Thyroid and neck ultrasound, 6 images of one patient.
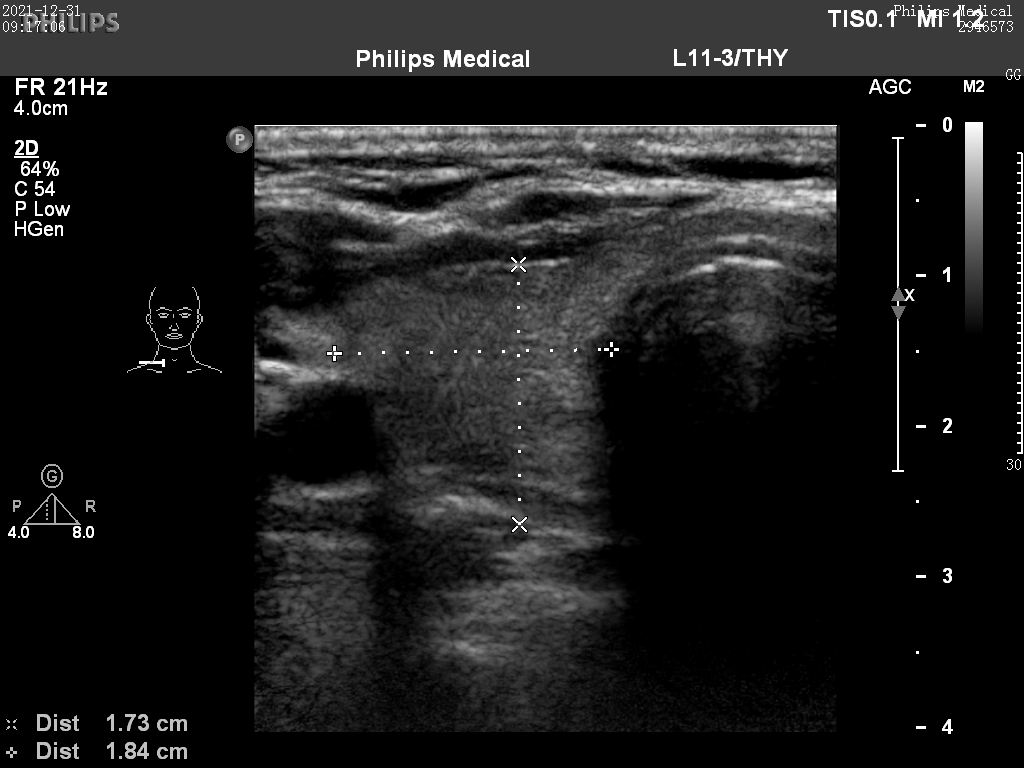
Image 1: B-mode, transverse, with calipers.
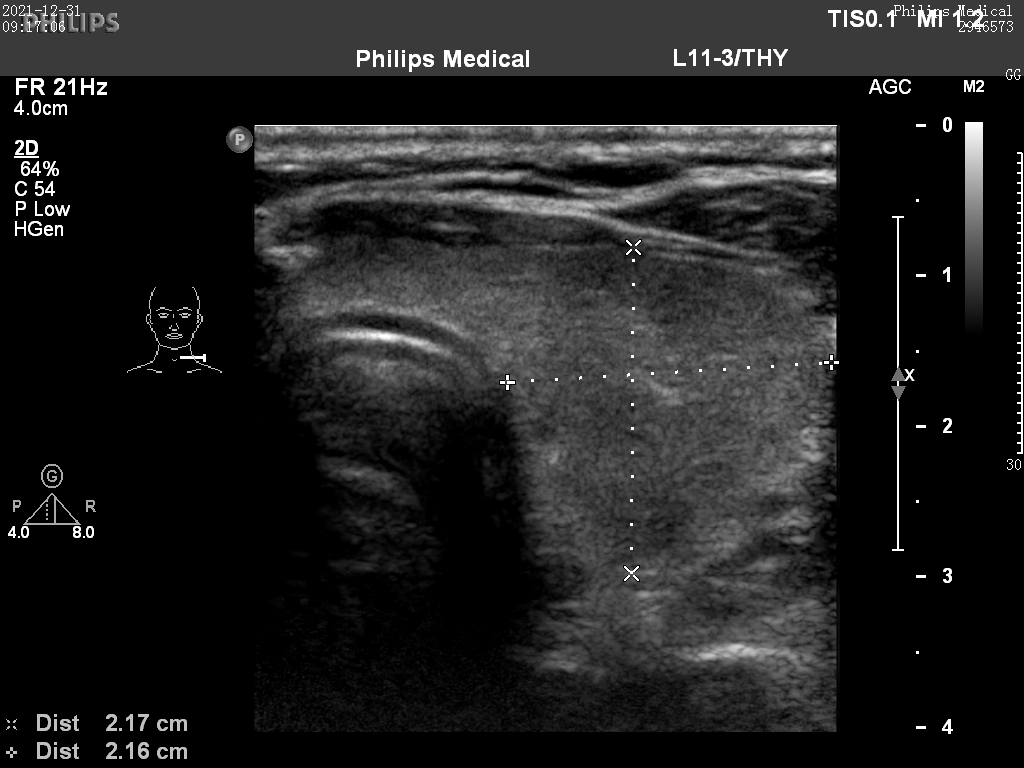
Image 2: B-mode, transverse, with calipers.
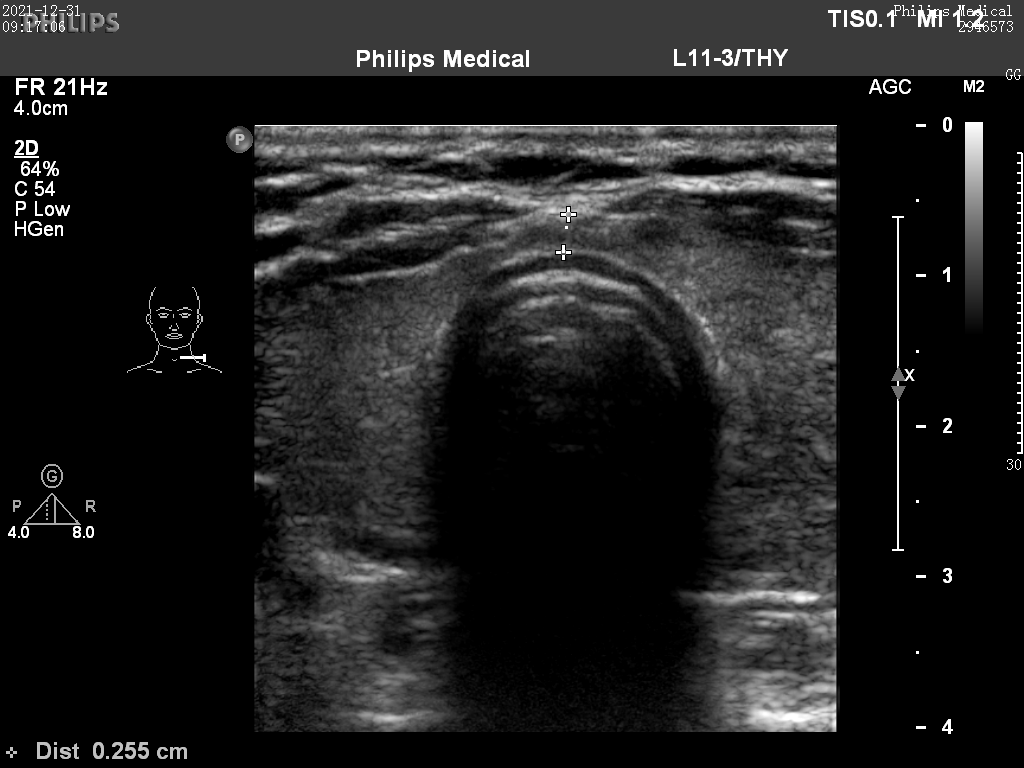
Image 3: B-mode, transverse, with calipers.
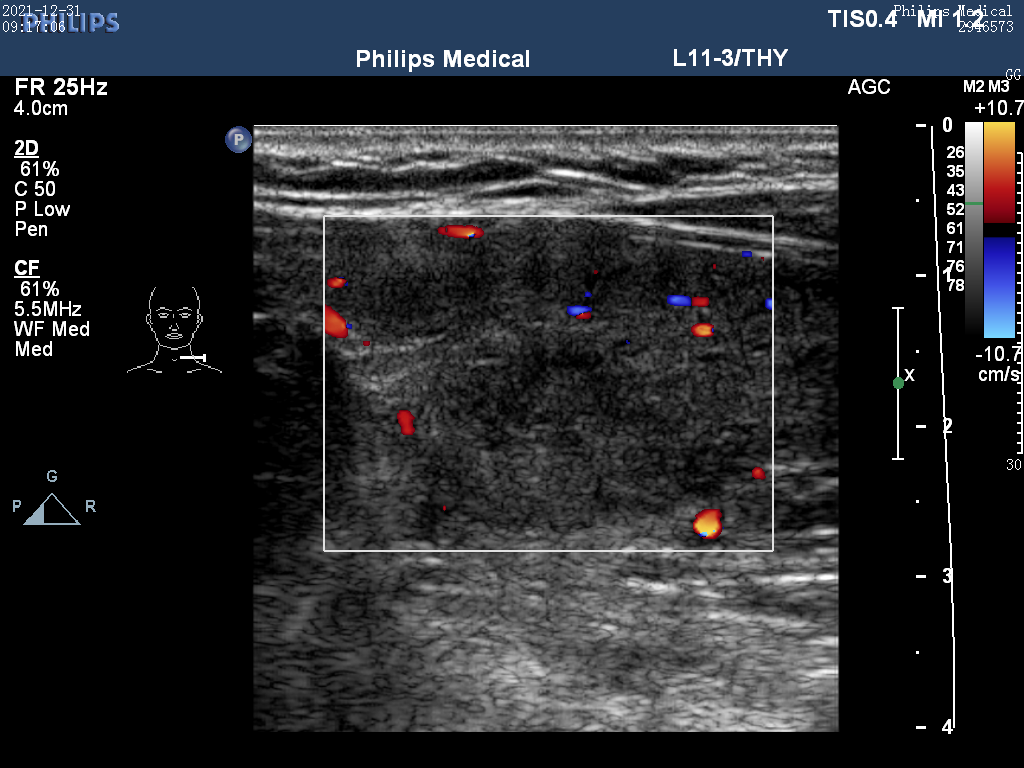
Image 4: Colour flow Doppler.
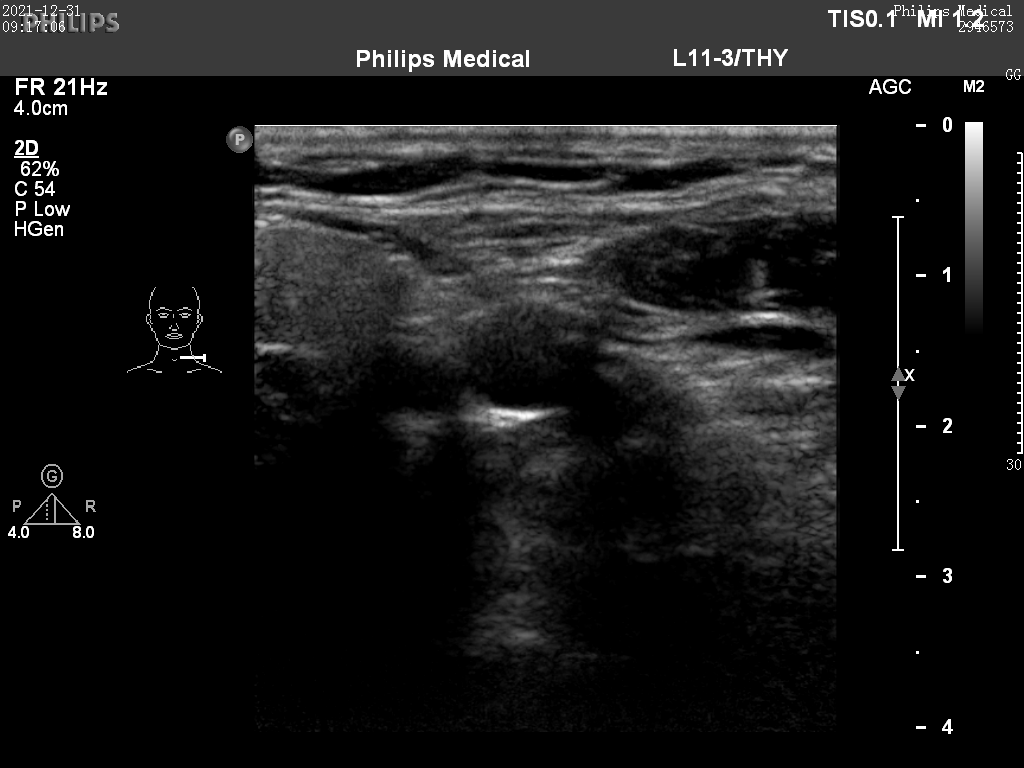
Image 5: B-mode, transverse.
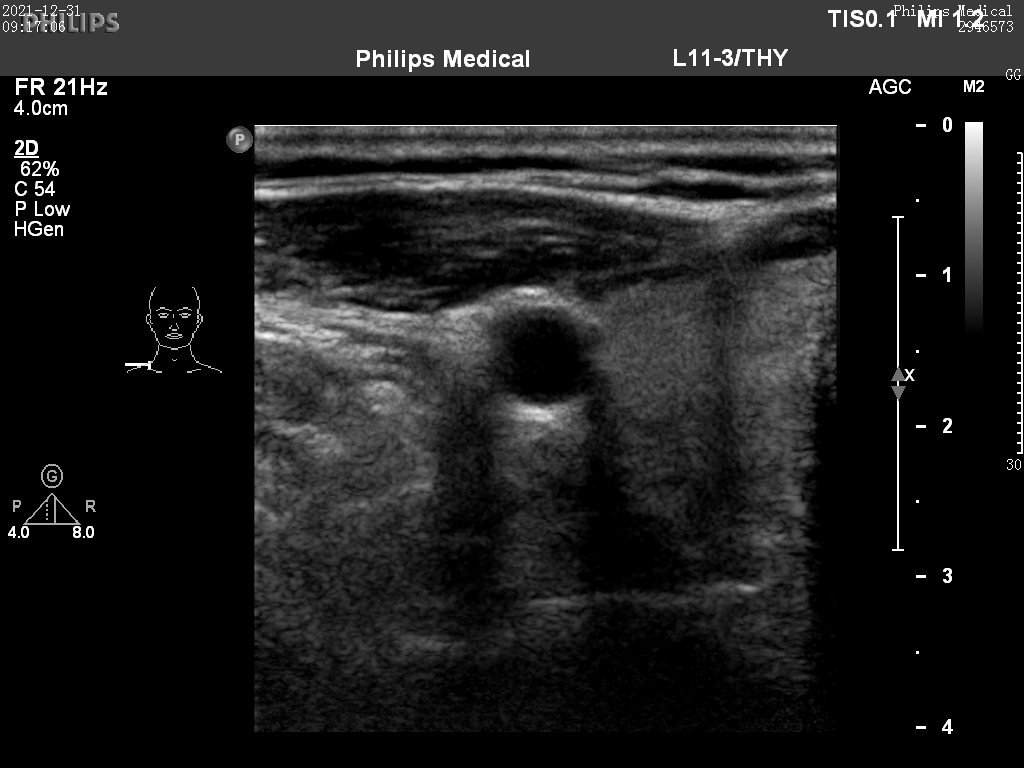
Image 6: B-mode, transverse.
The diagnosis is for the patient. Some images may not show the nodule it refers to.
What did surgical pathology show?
Benign.